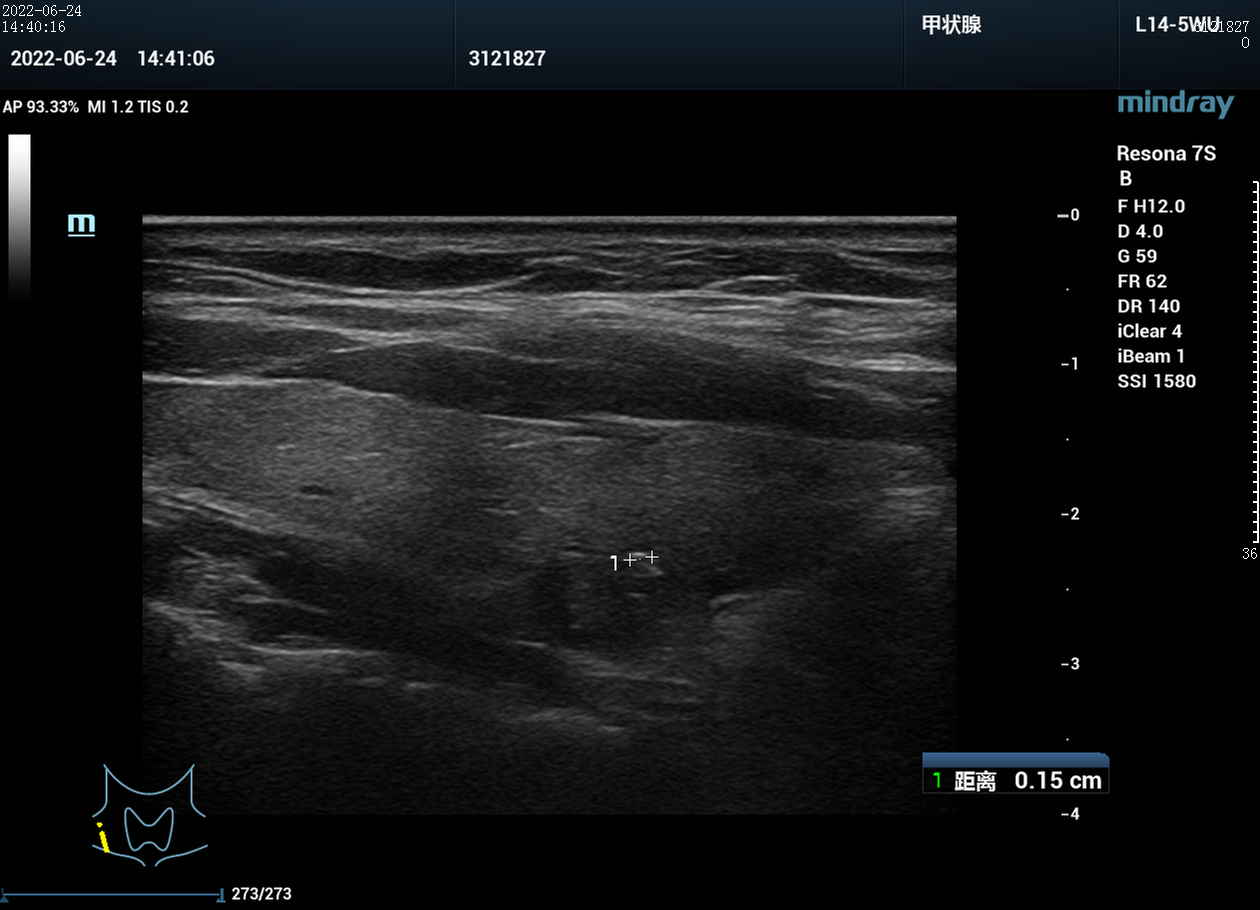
Neck ultrasound for thyroid disease.
Image 1: B-mode, longitudinal, calipers placed.
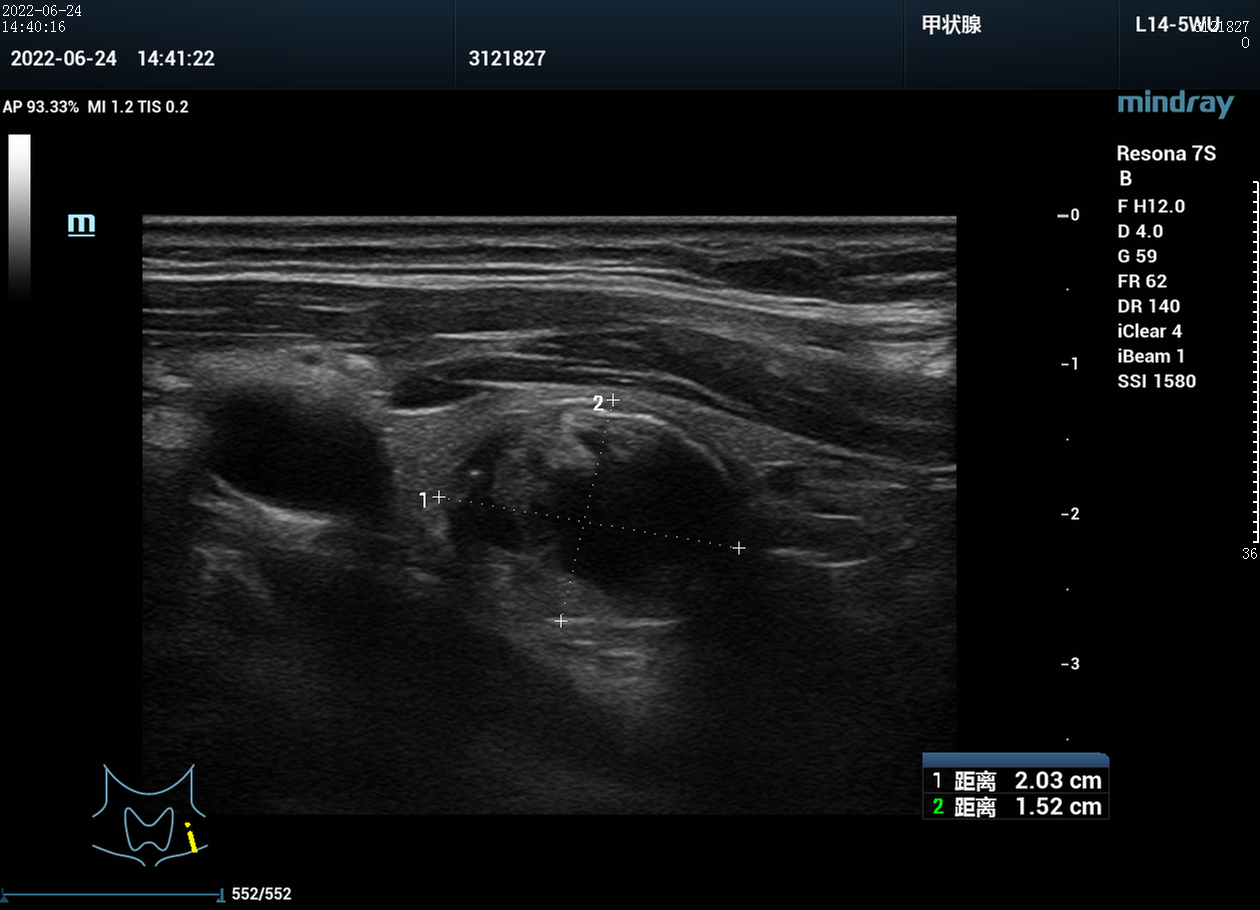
Image 2: B-mode, calipers placed.
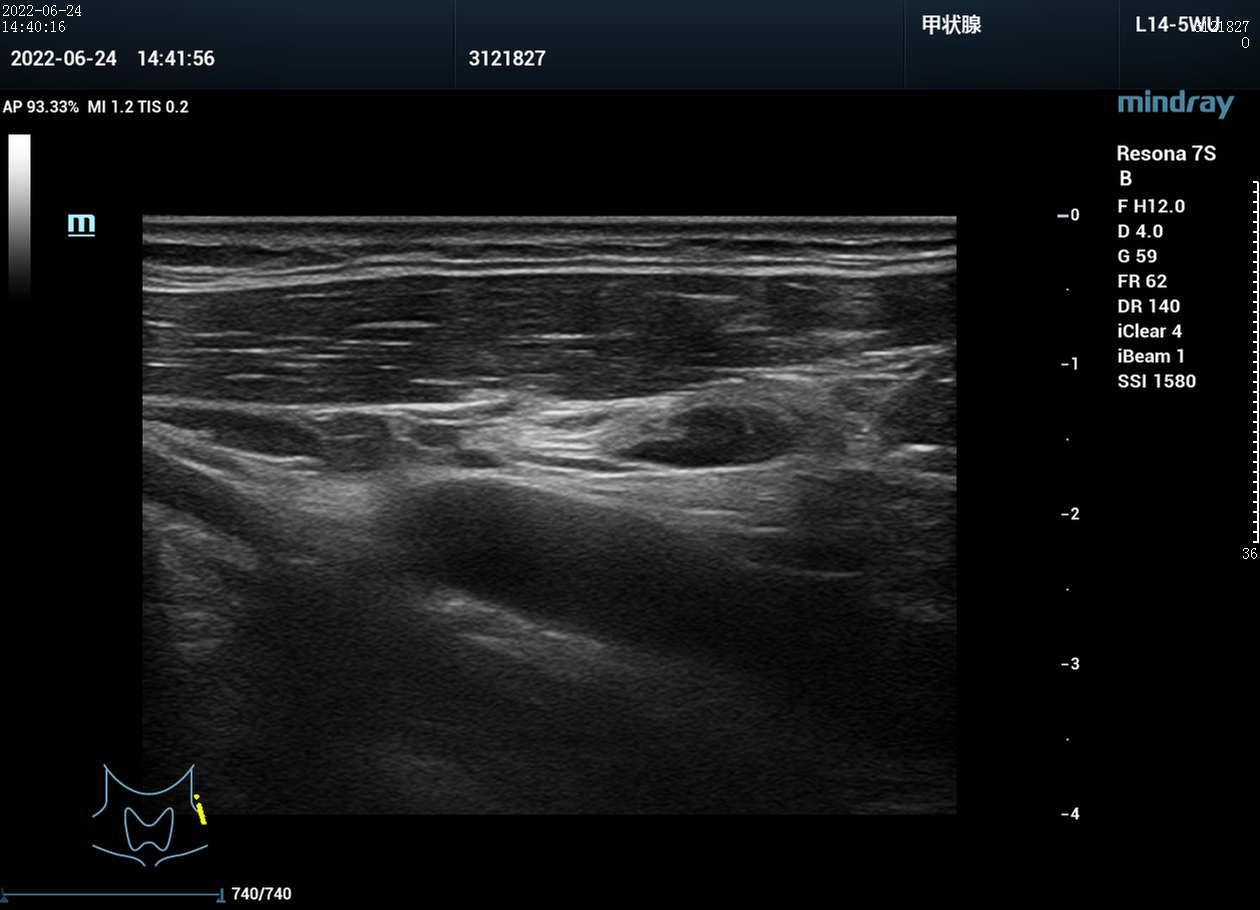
Image 3: B-mode.
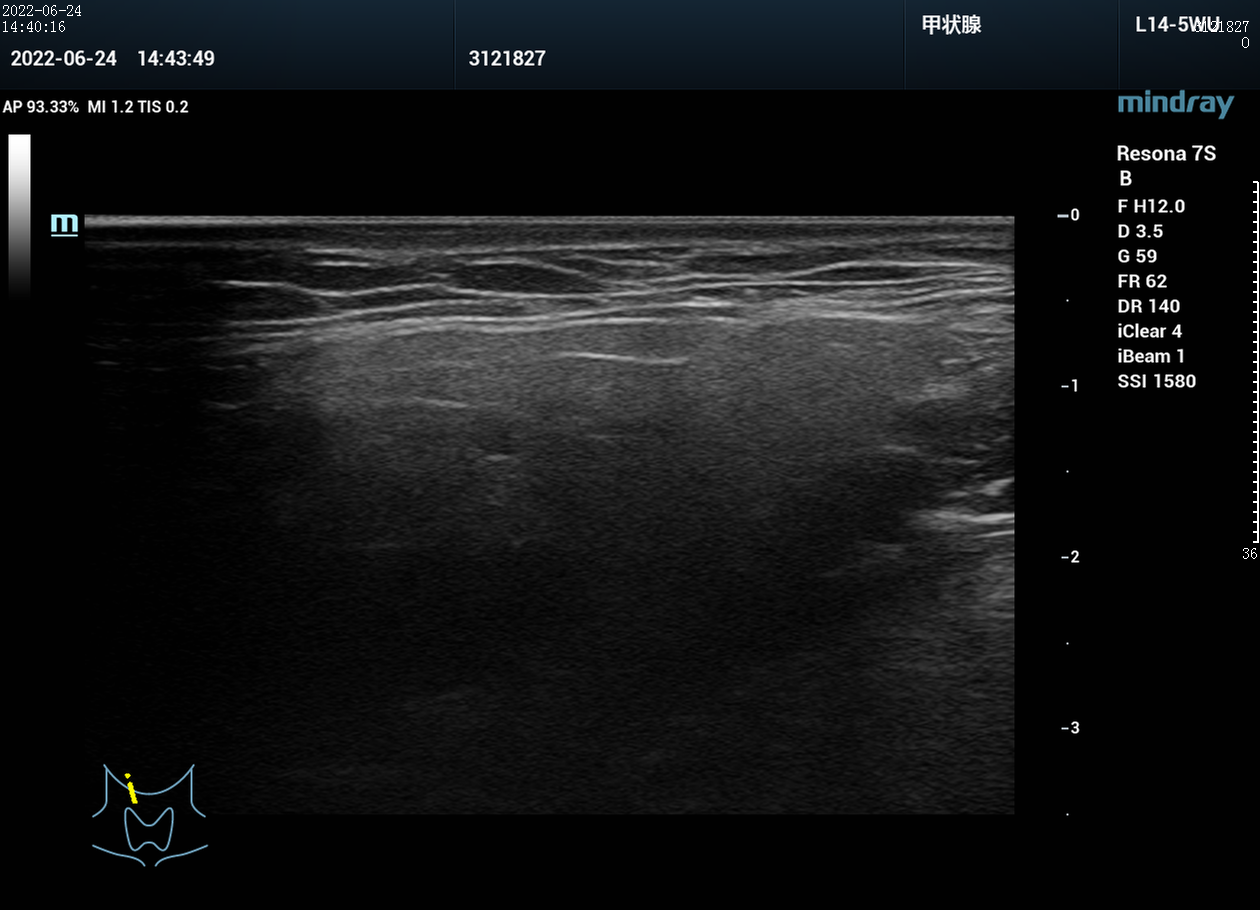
Image 4: B-mode.
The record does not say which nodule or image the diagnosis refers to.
Postoperative pathology: malignant.